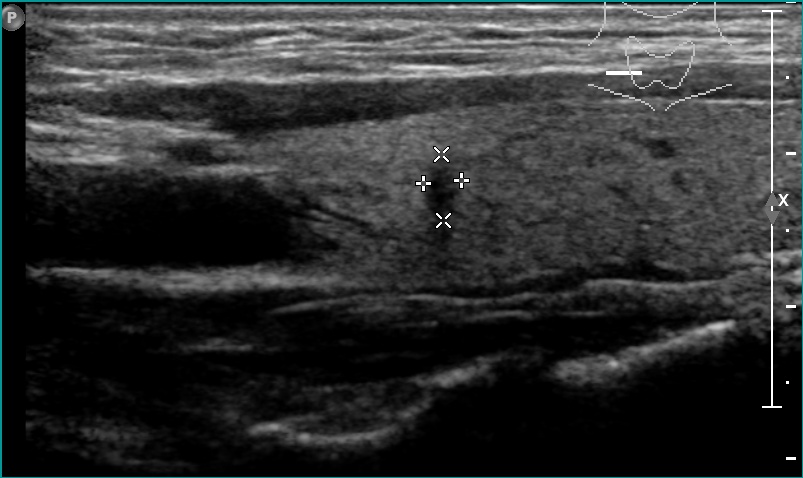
Ultrasound of the thyroid and neck.
Image 1: Grey-scale, calipers placed.
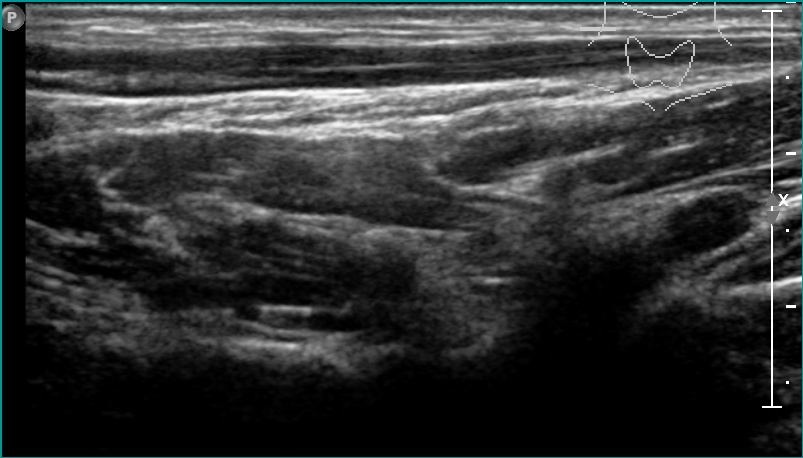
Image 2: Grey-scale.
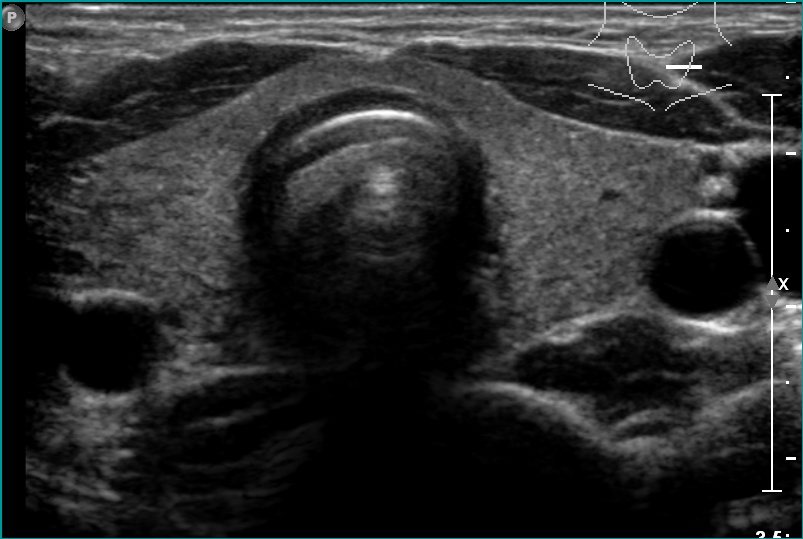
Image 3: Grey-scale, transverse.
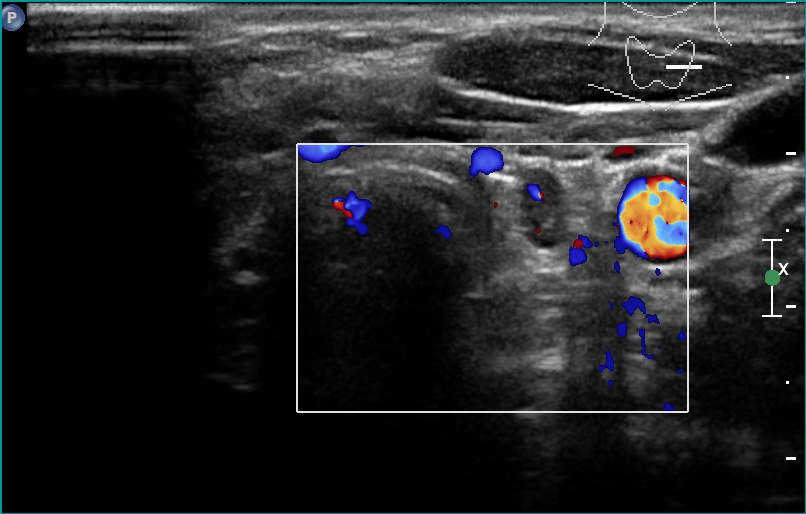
Image 4: Colour Doppler.
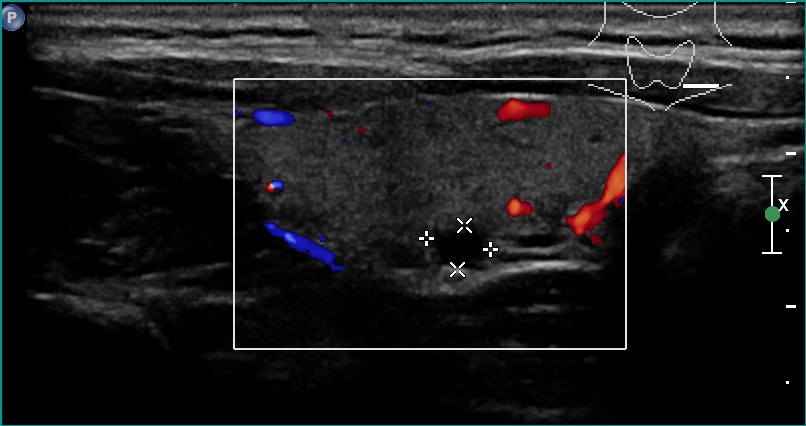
Image 5: Colour Doppler, calipers placed.
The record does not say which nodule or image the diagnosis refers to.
Pathology outcome: malignant.